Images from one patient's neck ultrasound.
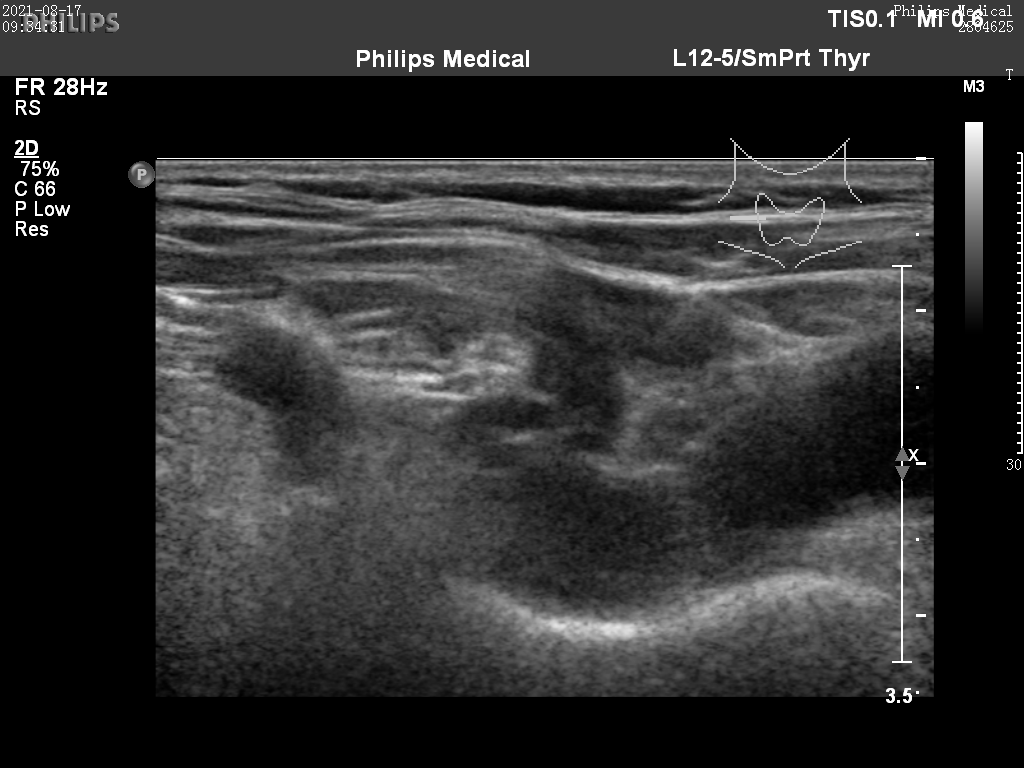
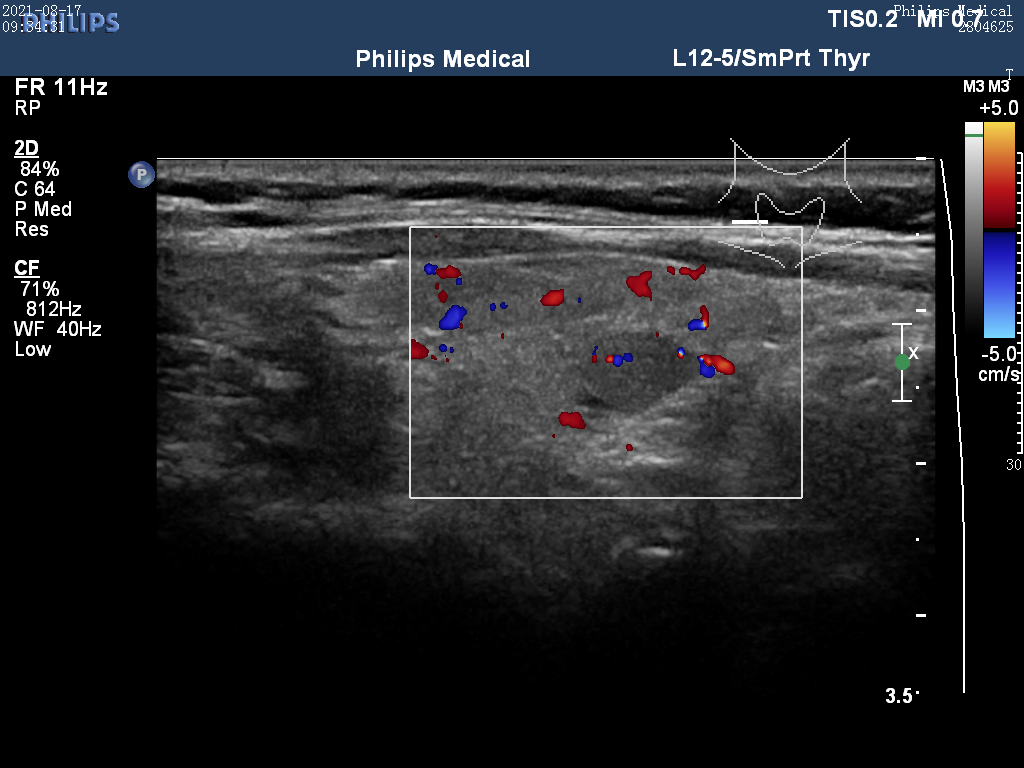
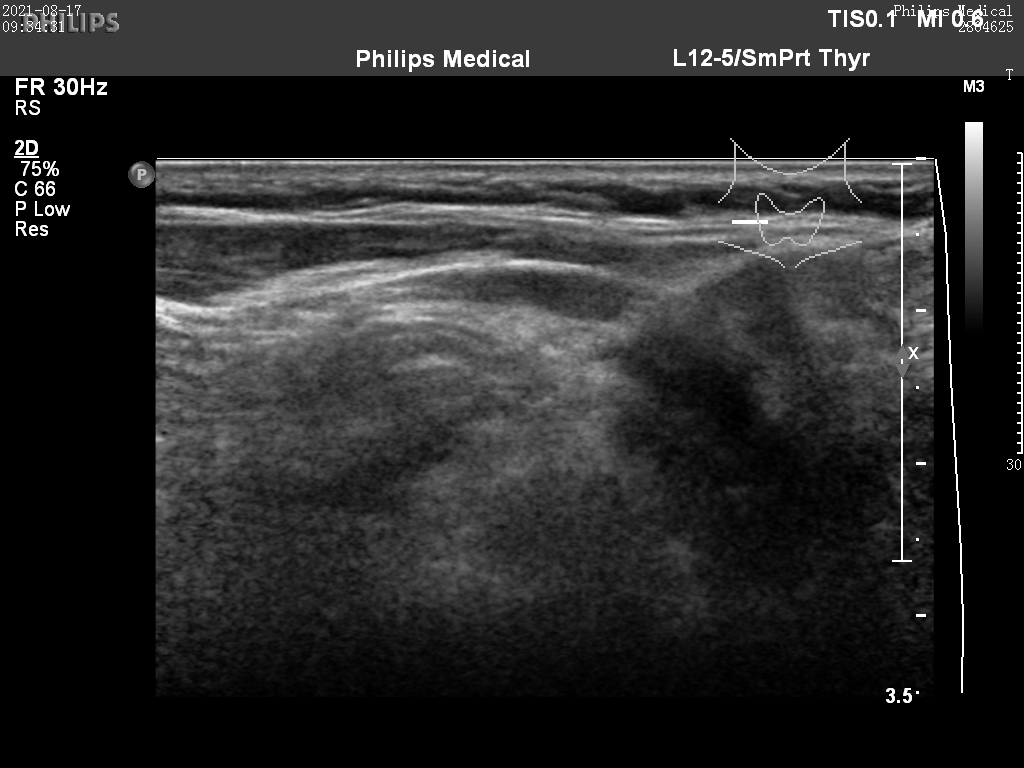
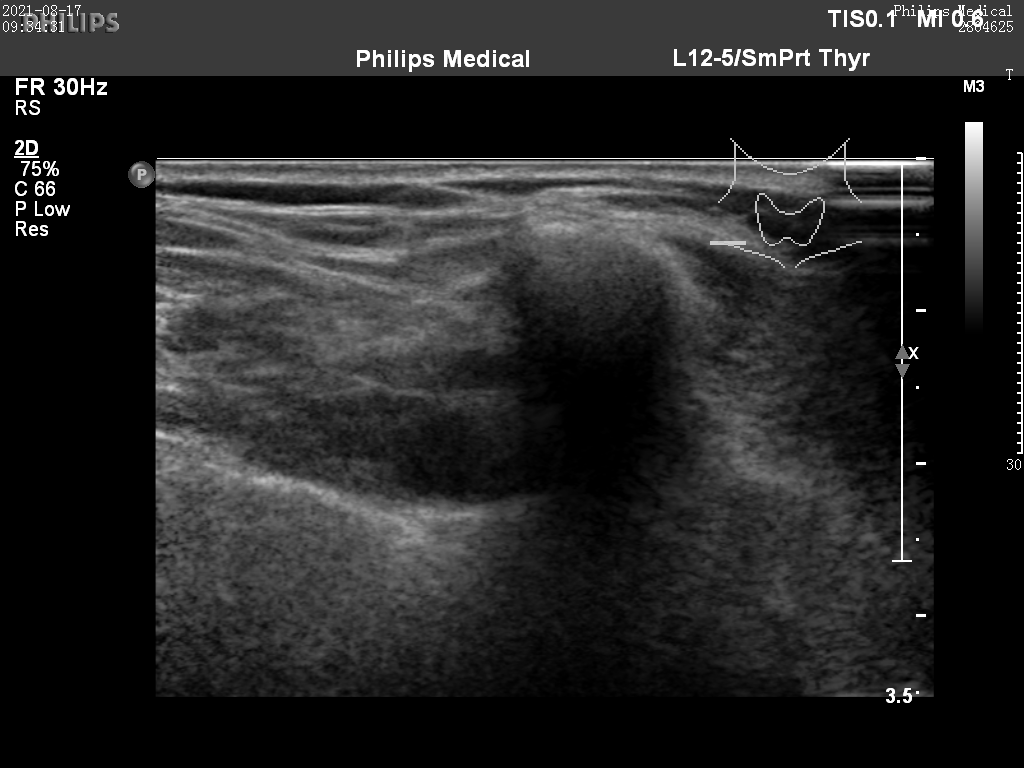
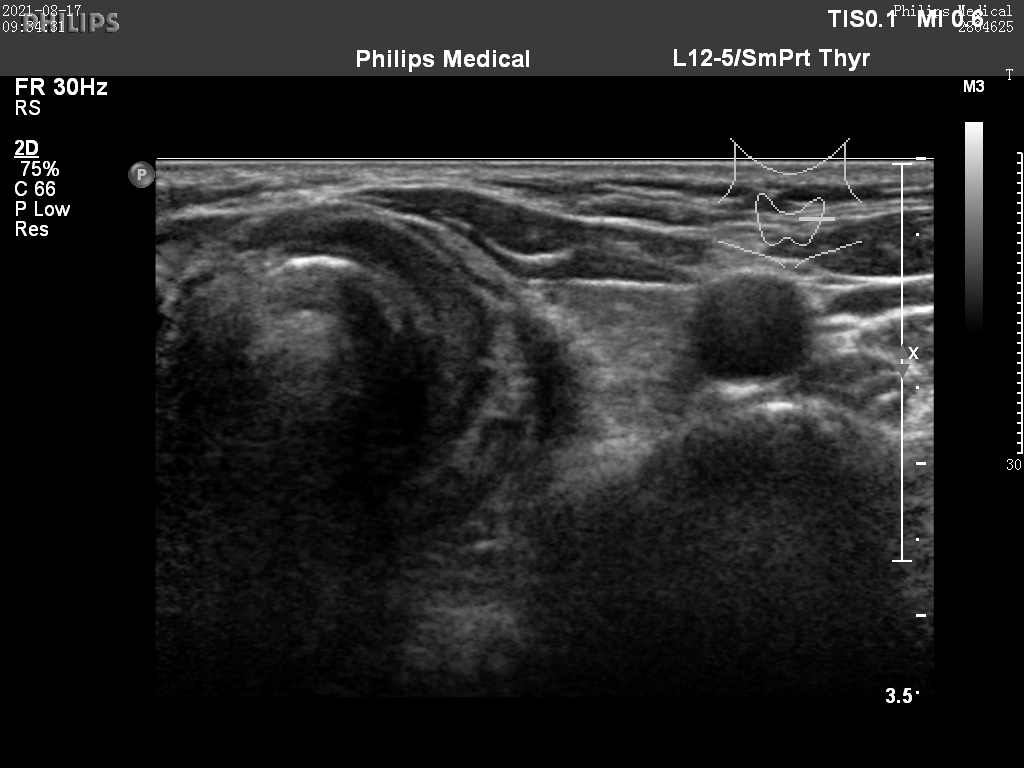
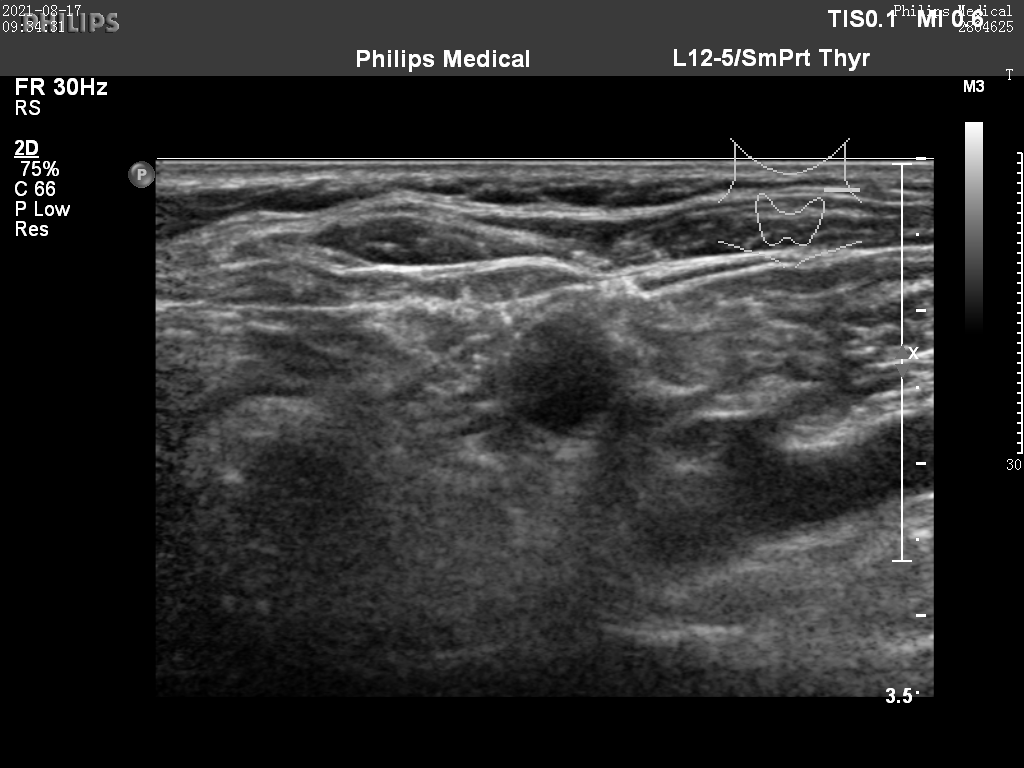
Grey-scale: images 1, 3, 4, 5 and 6. Colour Doppler: image 2. No calipers are shown.
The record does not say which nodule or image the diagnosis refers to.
Pathology after thyroid surgery: benign.